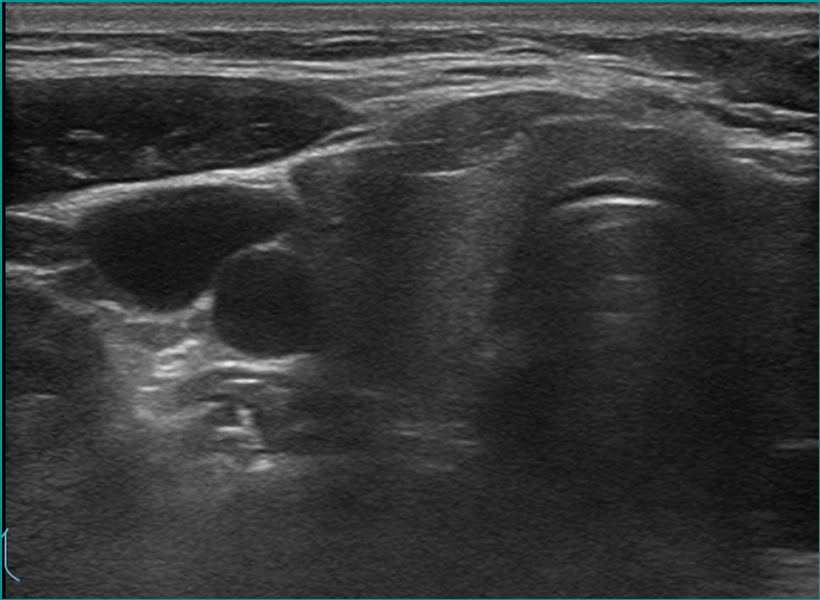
Thyroid ultrasound examination.
Image 1: B-mode, transverse.
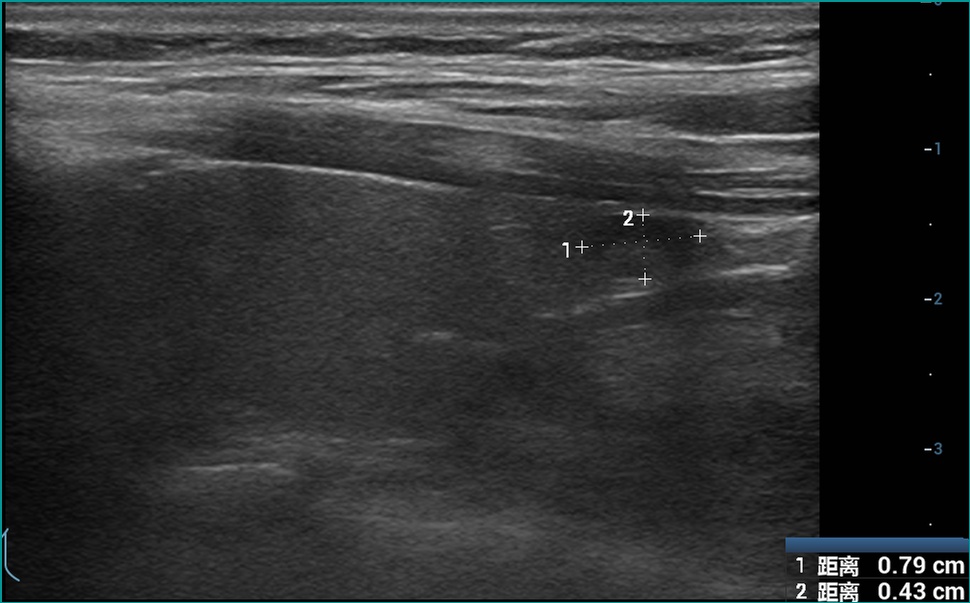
Image 2: B-mode, with calipers.
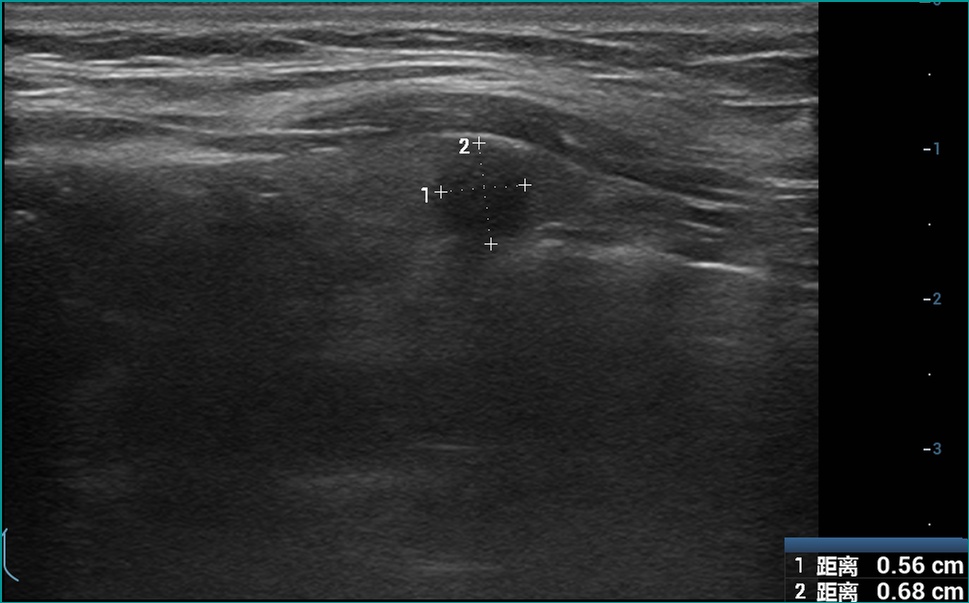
Image 3: B-mode, with calipers.
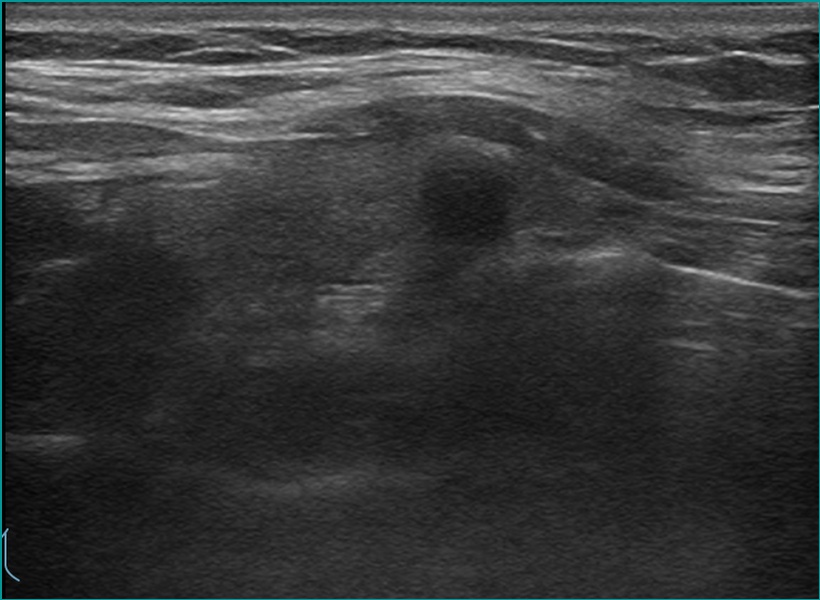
Image 4: B-mode.
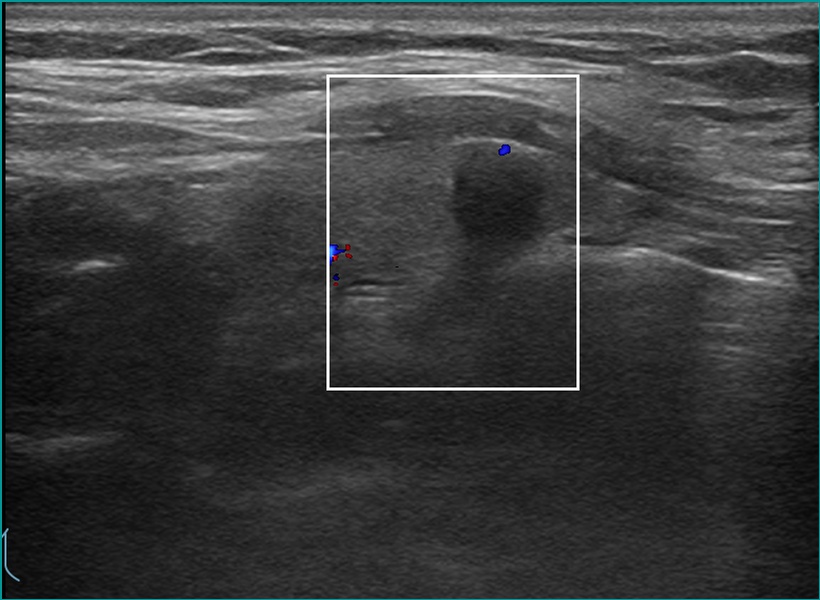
Image 5: Doppler.
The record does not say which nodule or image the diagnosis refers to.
Surgical histology: malignant.